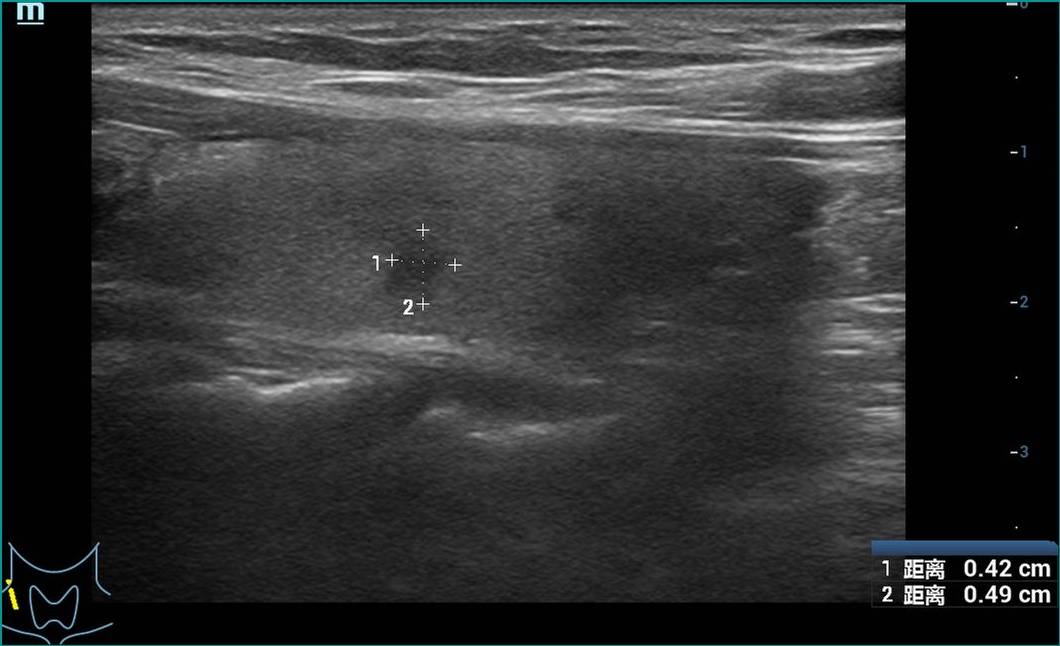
Ultrasound of the thyroid and neck.
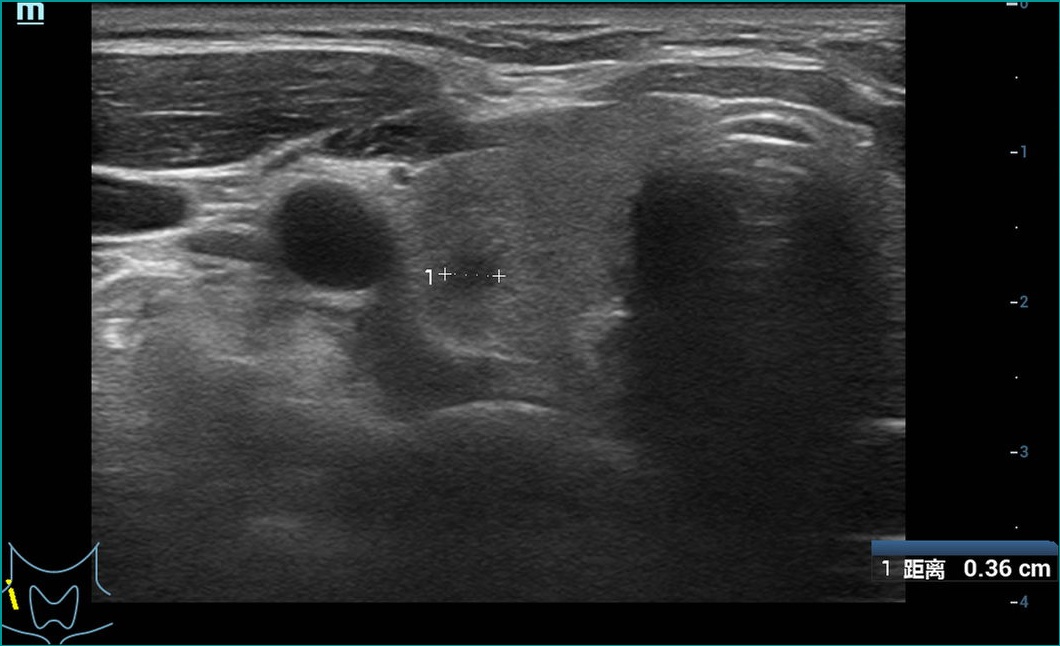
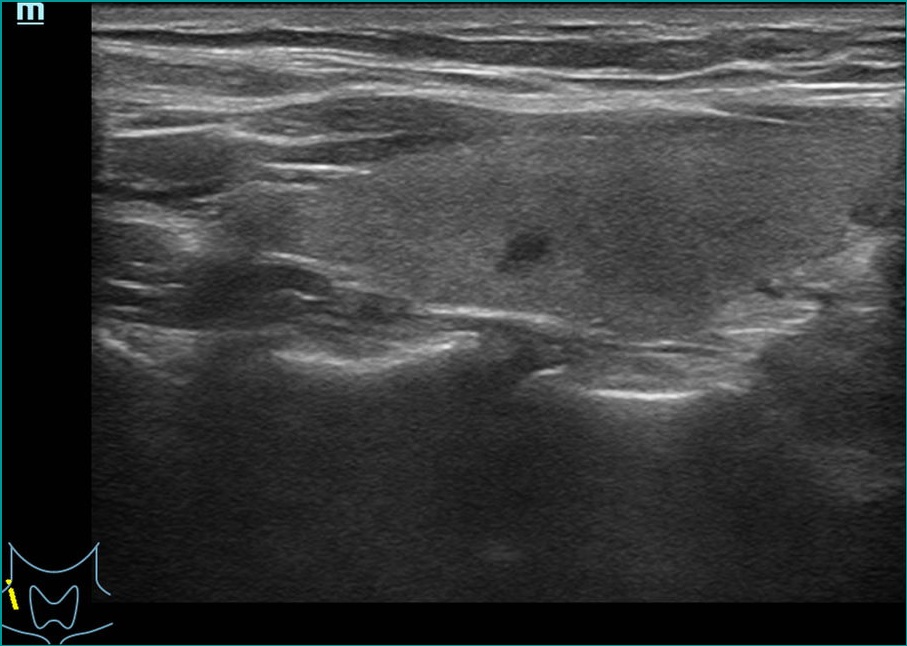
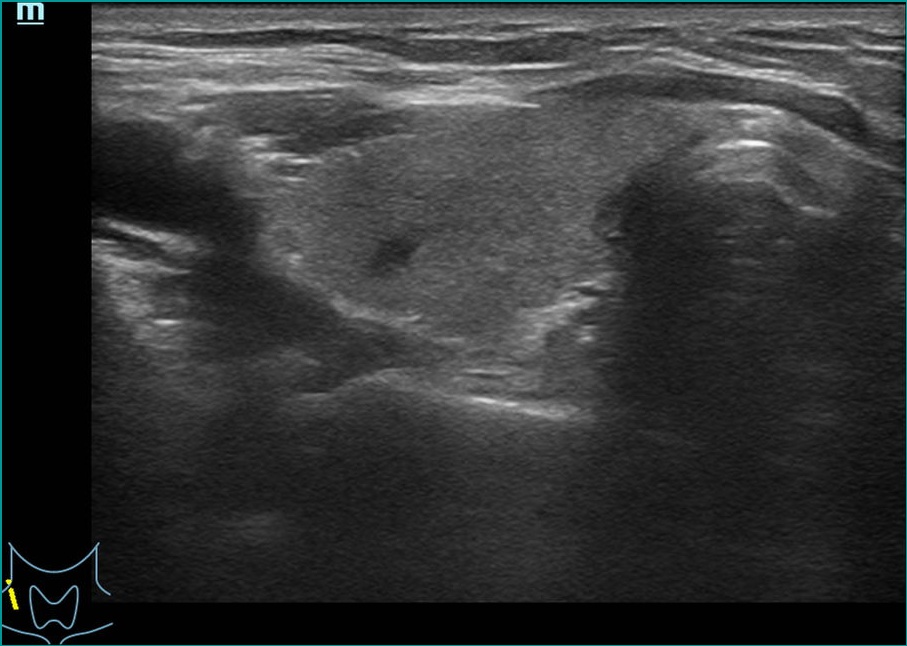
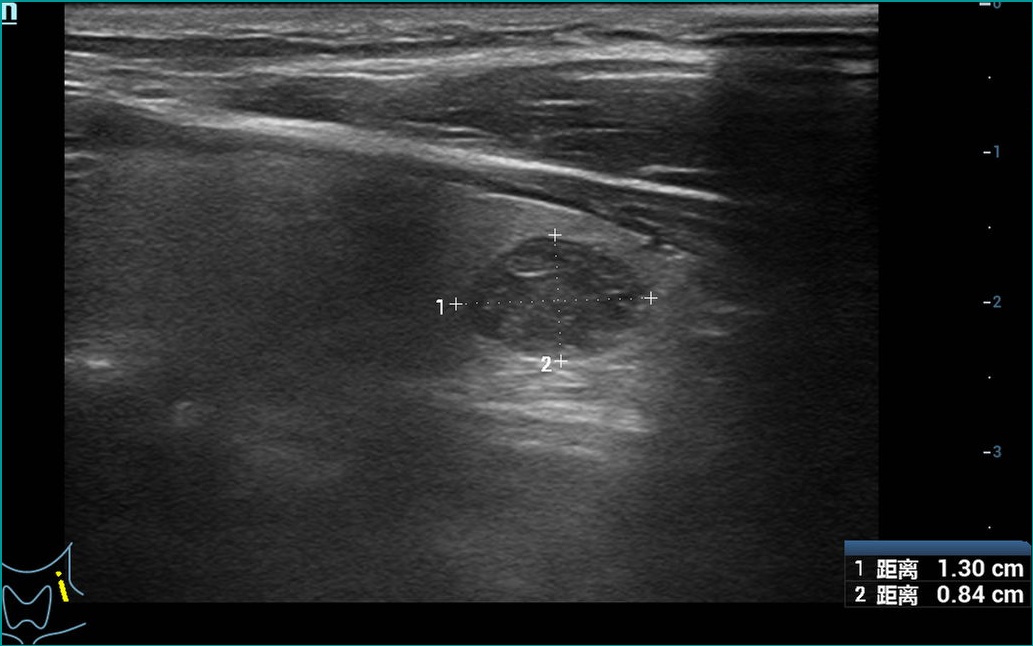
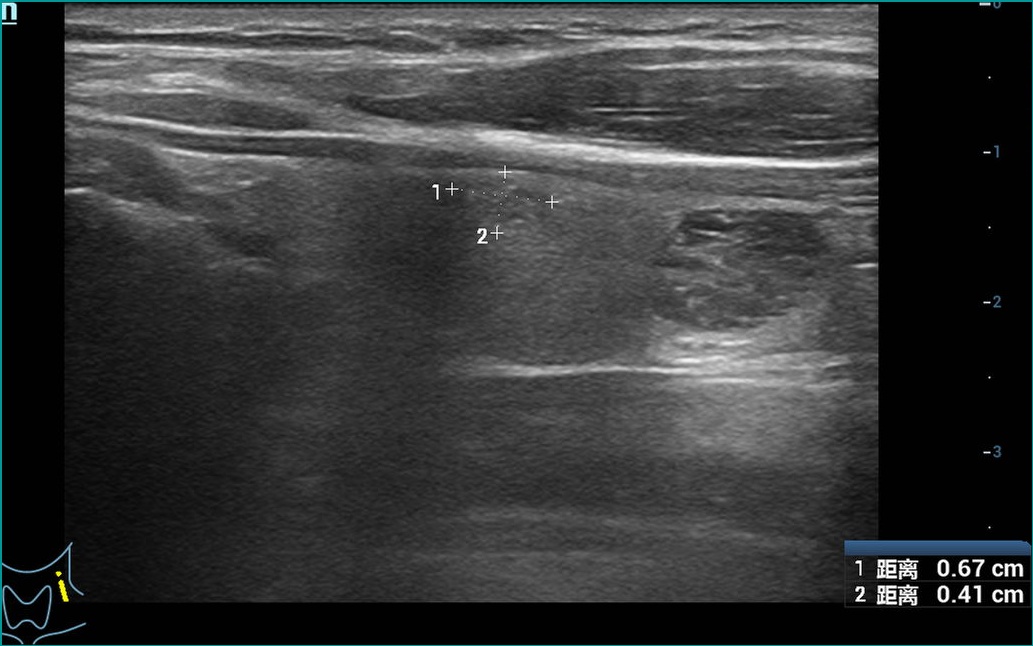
Grey-scale: all images. Longitudinal: images 1 and 3. Calipers are placed on images 1, 2, 5 and 6.
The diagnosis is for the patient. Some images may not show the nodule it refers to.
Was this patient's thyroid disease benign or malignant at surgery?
The patient had thyroid surgery, and histology showed benign disease.